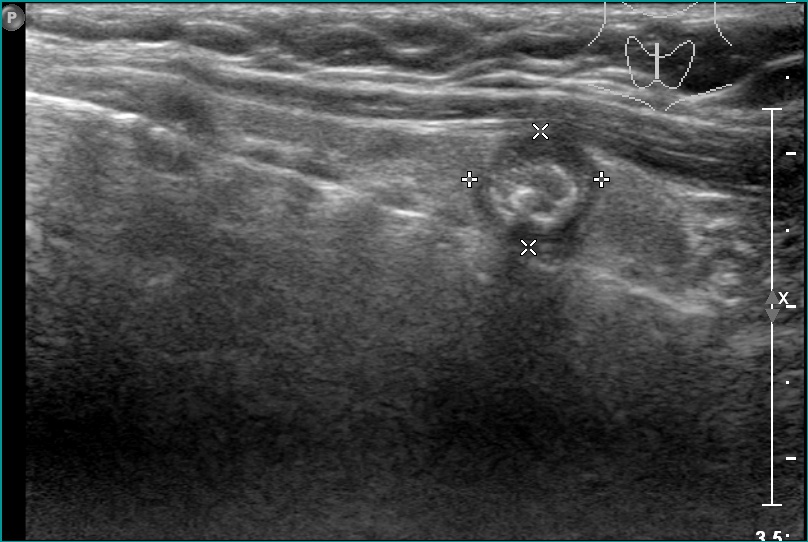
Ultrasound of the thyroid and neck.
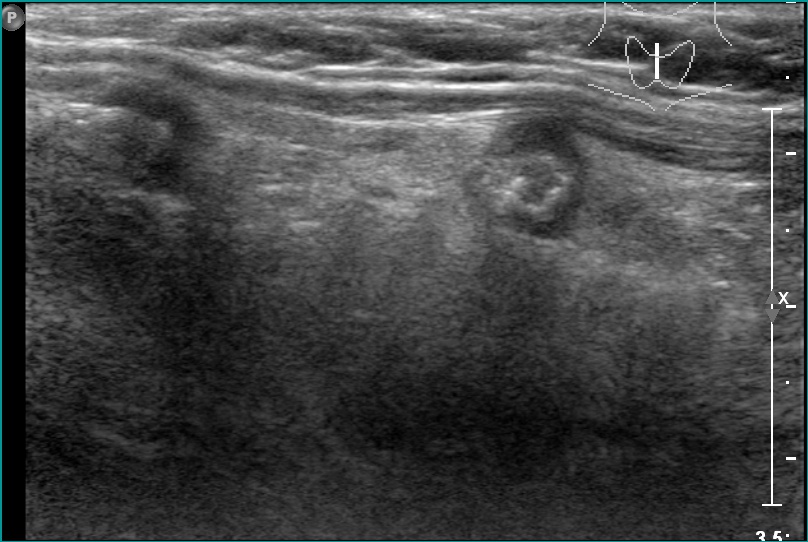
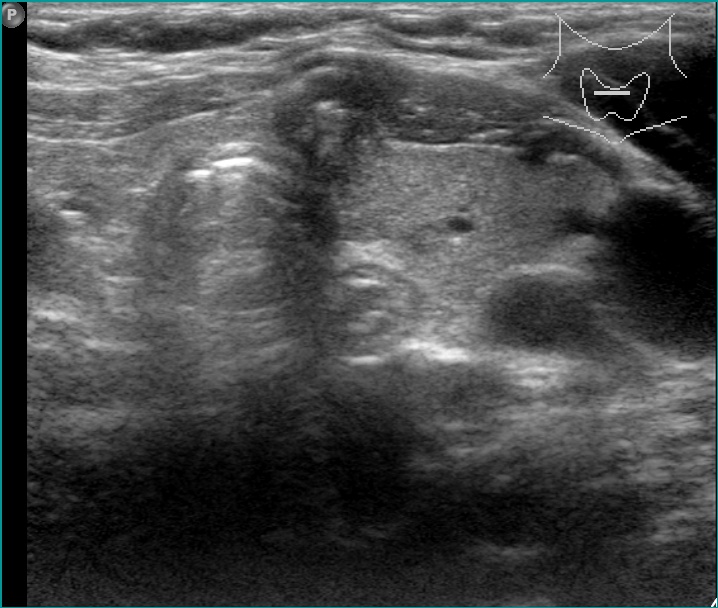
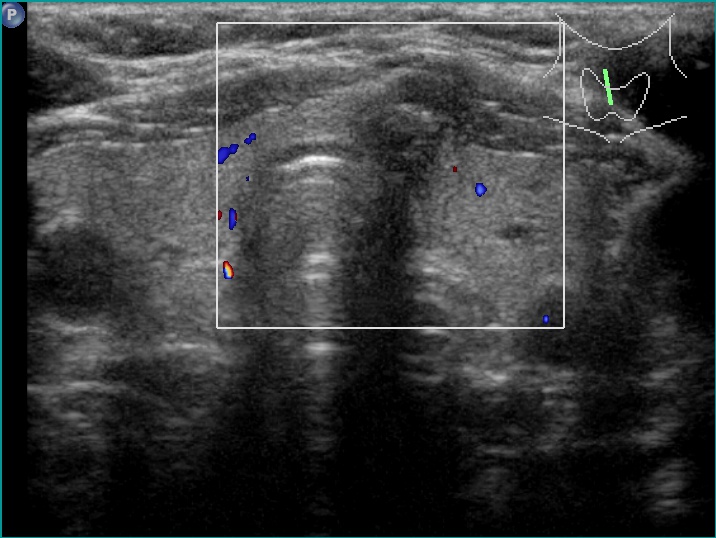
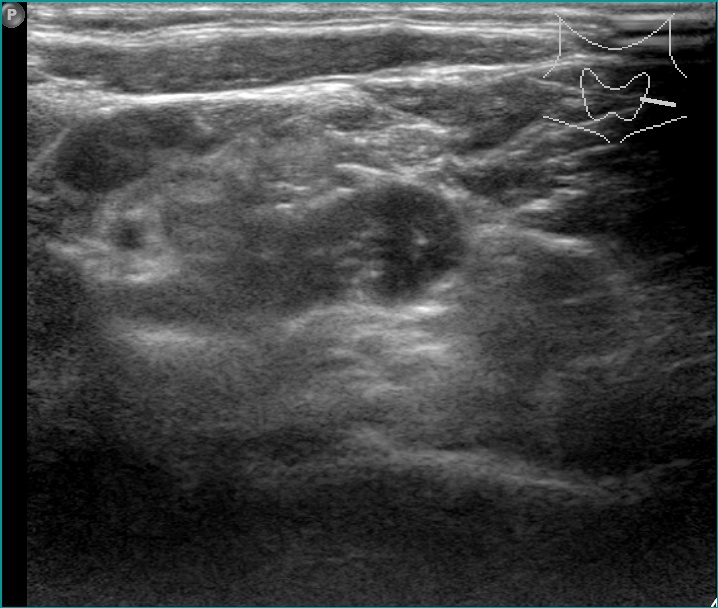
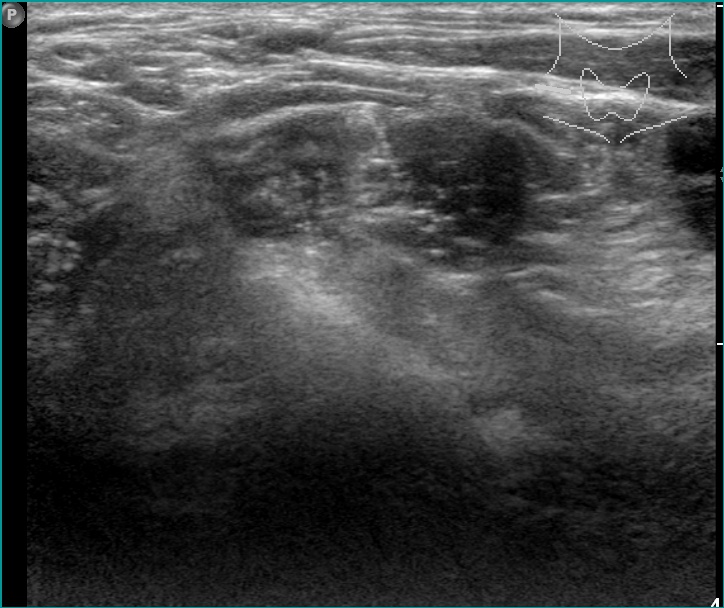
B-mode: images 1, 2, 3, 5 and 6. Doppler mode: image 4. Transverse: image 3. Calipers on image 1.
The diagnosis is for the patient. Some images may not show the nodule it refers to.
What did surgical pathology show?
Pathology after thyroid surgery: malignant.